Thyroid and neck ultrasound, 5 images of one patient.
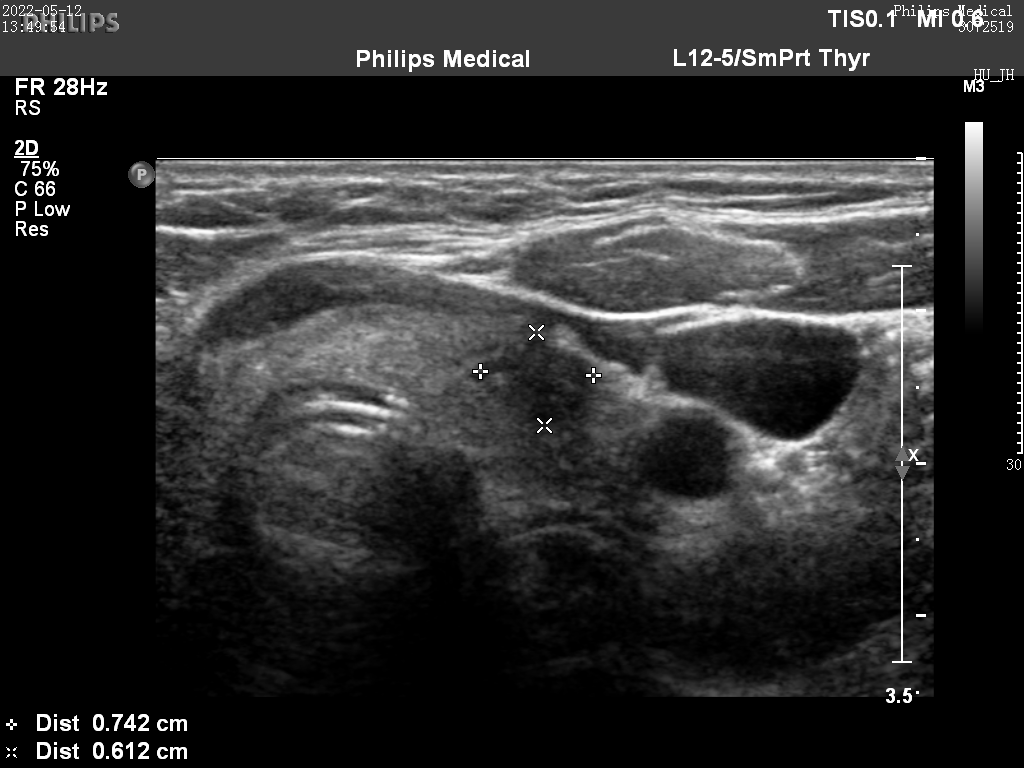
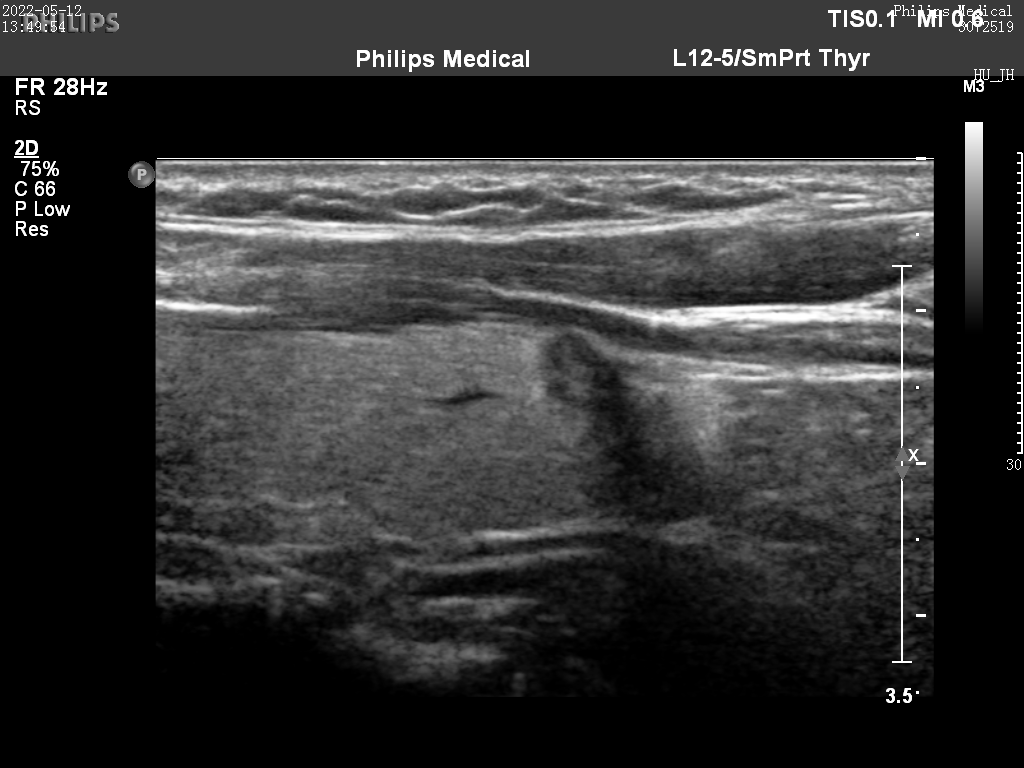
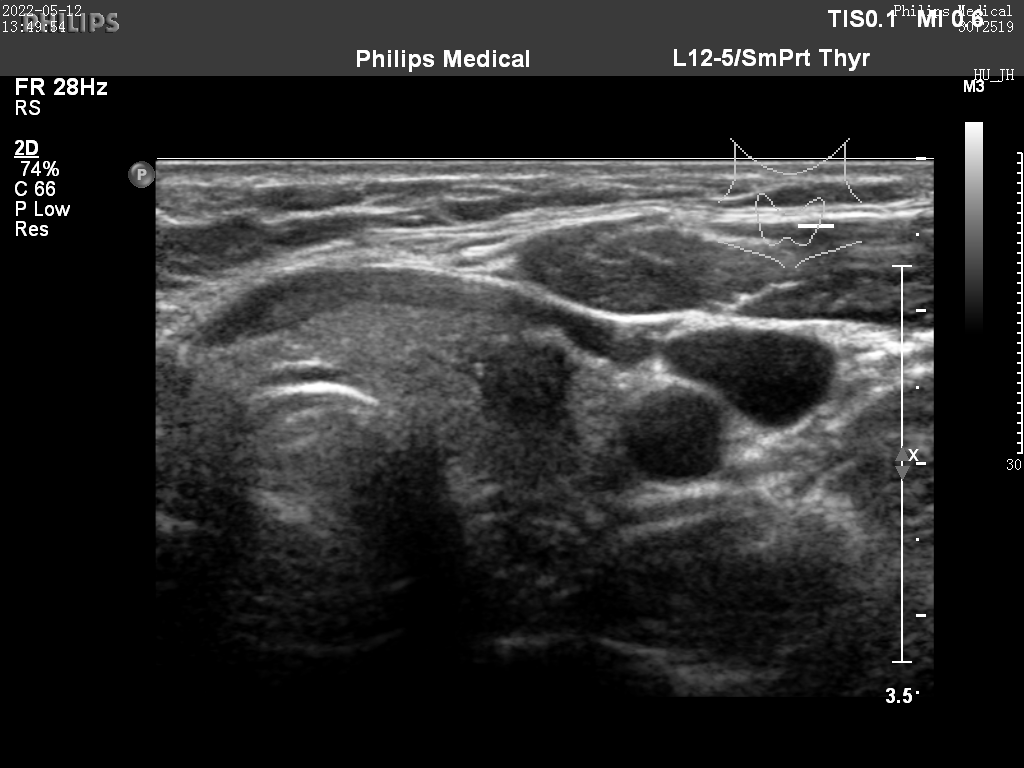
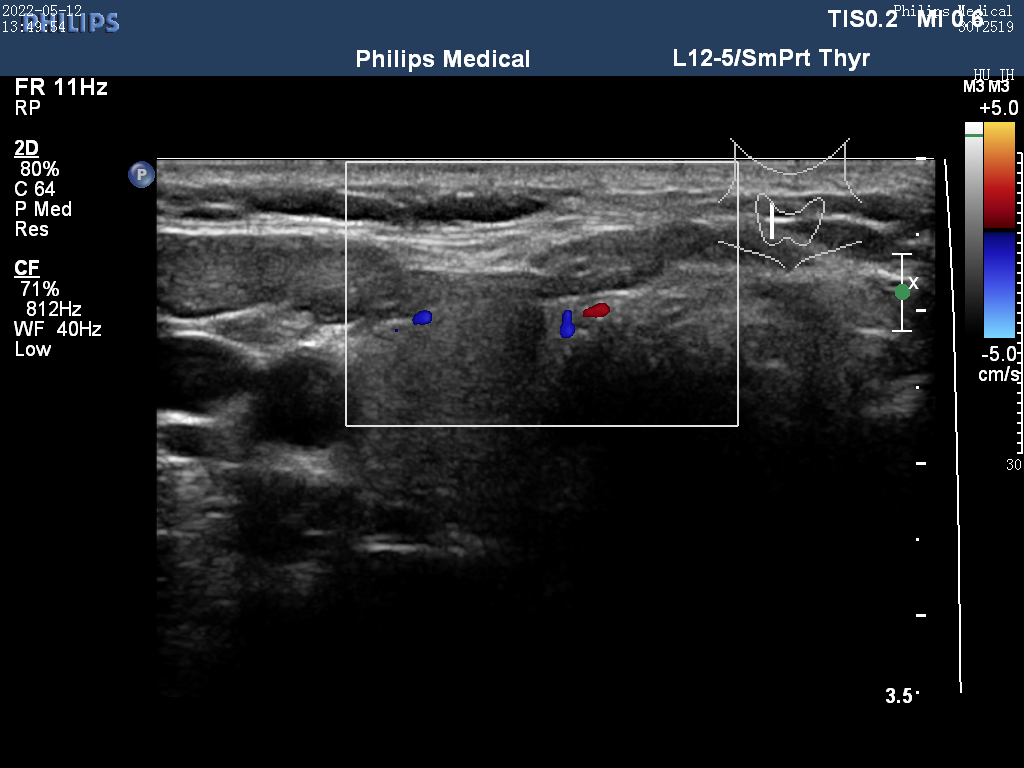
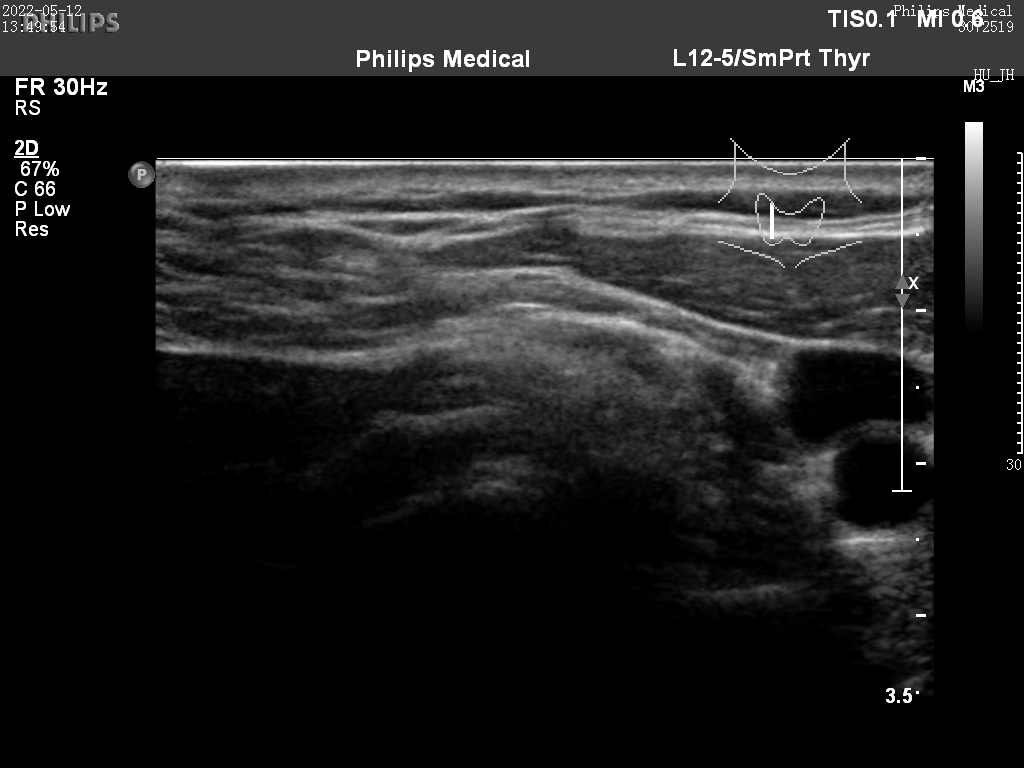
Grey-scale: images 1, 2, 3 and 5. Colour flow Doppler: image 4. Transverse: images 1 and 3. Longitudinal: images 2 and 4. Calipers are placed on image 1.
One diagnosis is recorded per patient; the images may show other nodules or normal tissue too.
The thyroid tissue removed at surgery was malignant on histology.